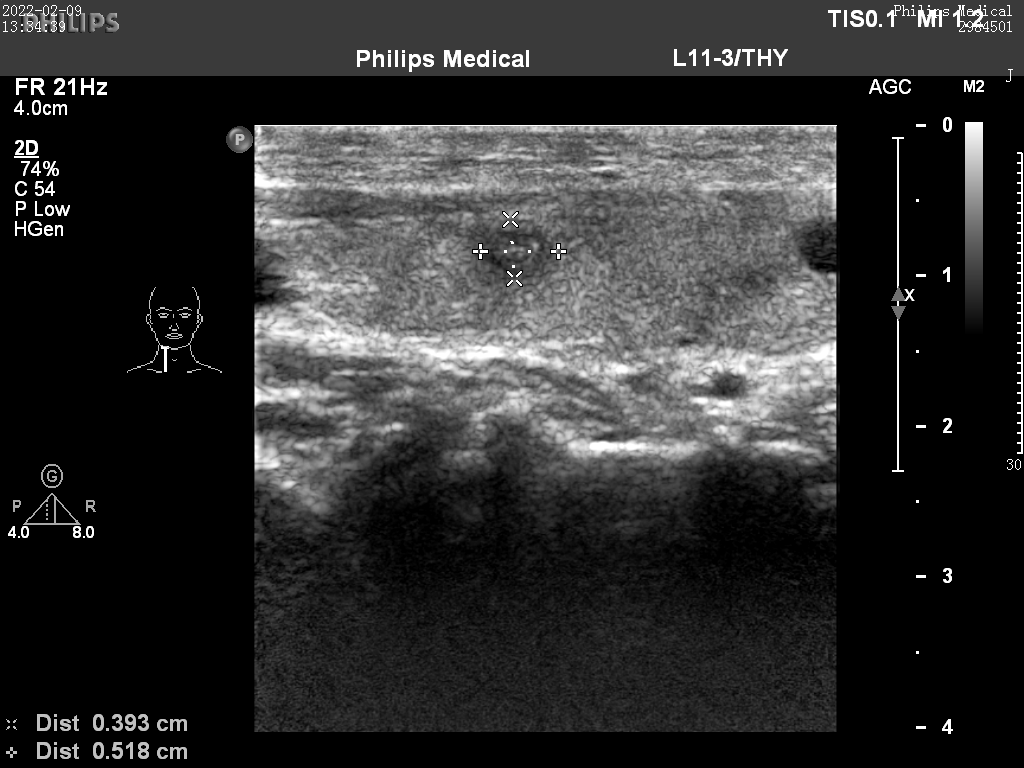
Neck ultrasound for thyroid disease.
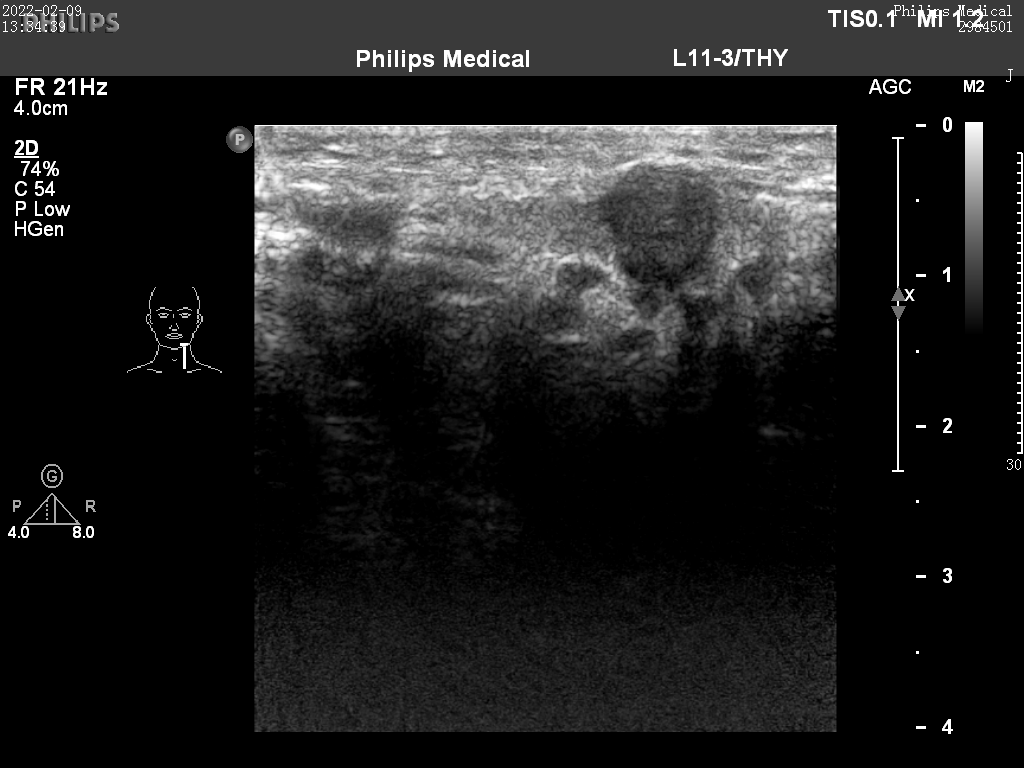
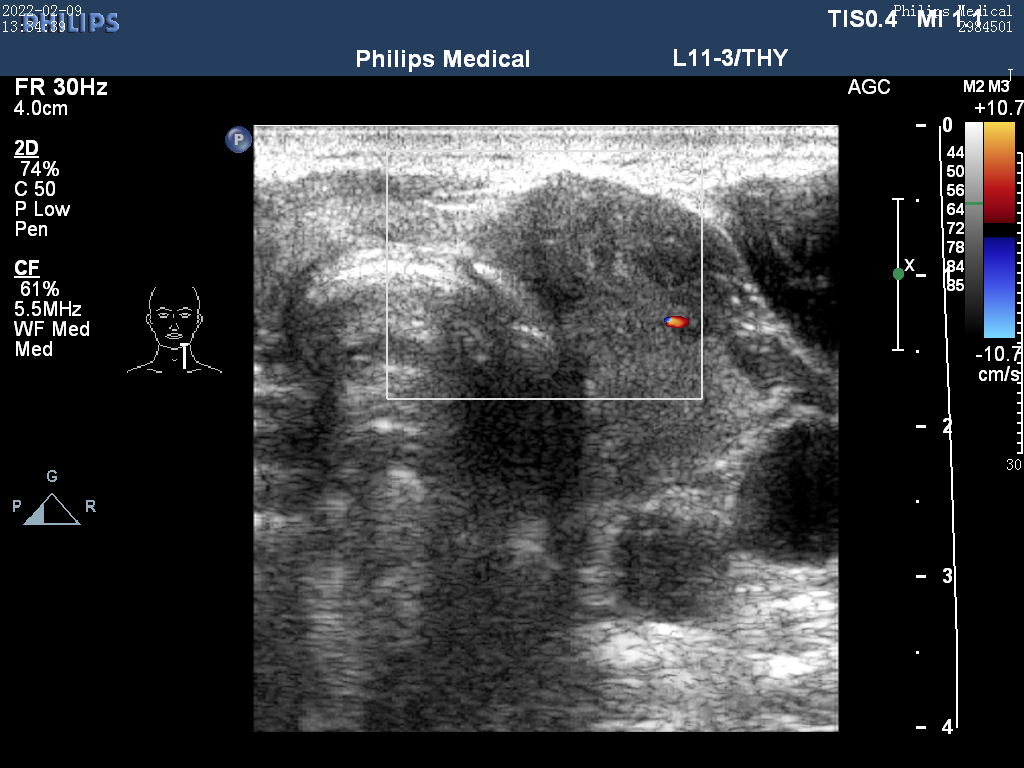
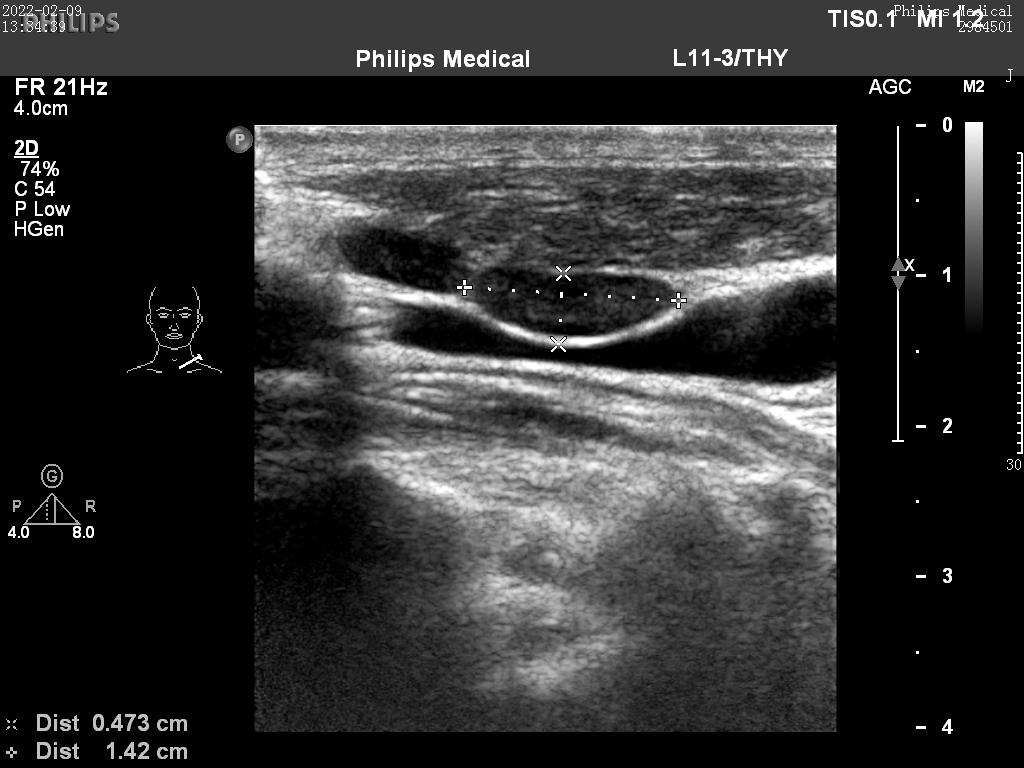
Grey-scale: images 1, 2 and 4. Colour flow Doppler: image 3. Longitudinal: image 1. Calipers are placed on images 1 and 4.
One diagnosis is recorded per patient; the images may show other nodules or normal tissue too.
Pathology outcome: malignant.